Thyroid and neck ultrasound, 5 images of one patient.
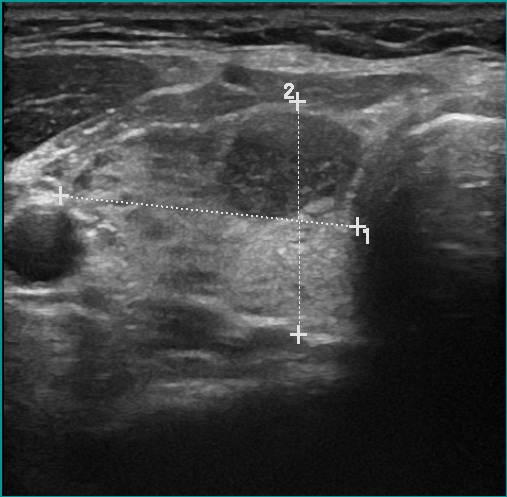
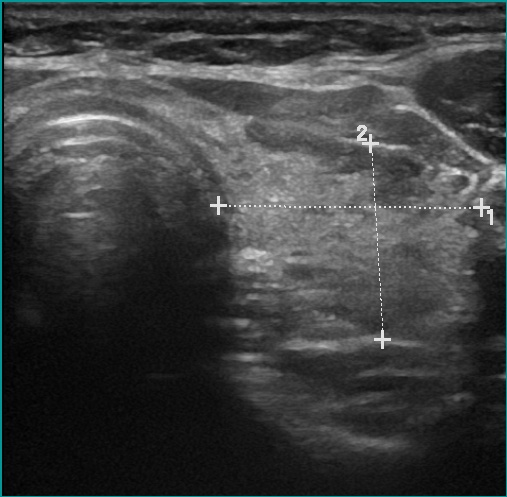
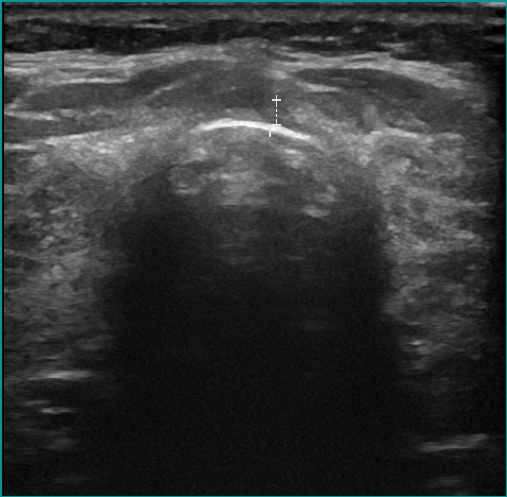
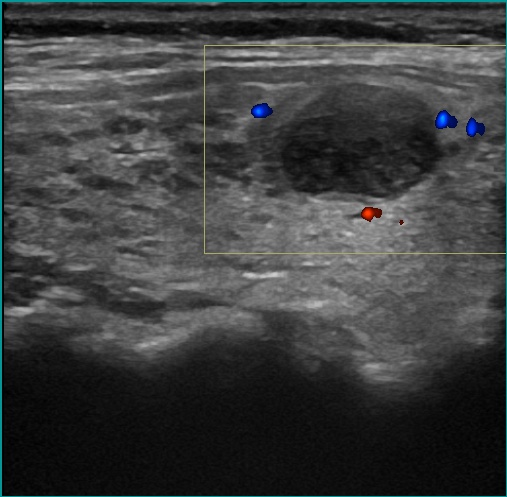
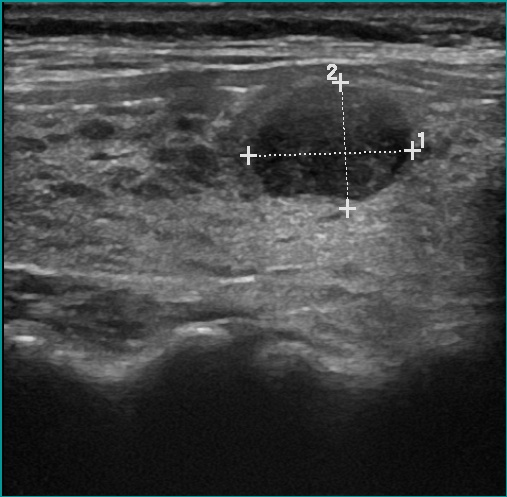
Grey-scale: images 1, 2, 3 and 5. Doppler: image 4. Transverse: images 1, 2 and 3. Calipers on images 1, 2, 3 and 5.
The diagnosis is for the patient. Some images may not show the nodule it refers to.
The patient had thyroid surgery, and histology showed a malignant tumour.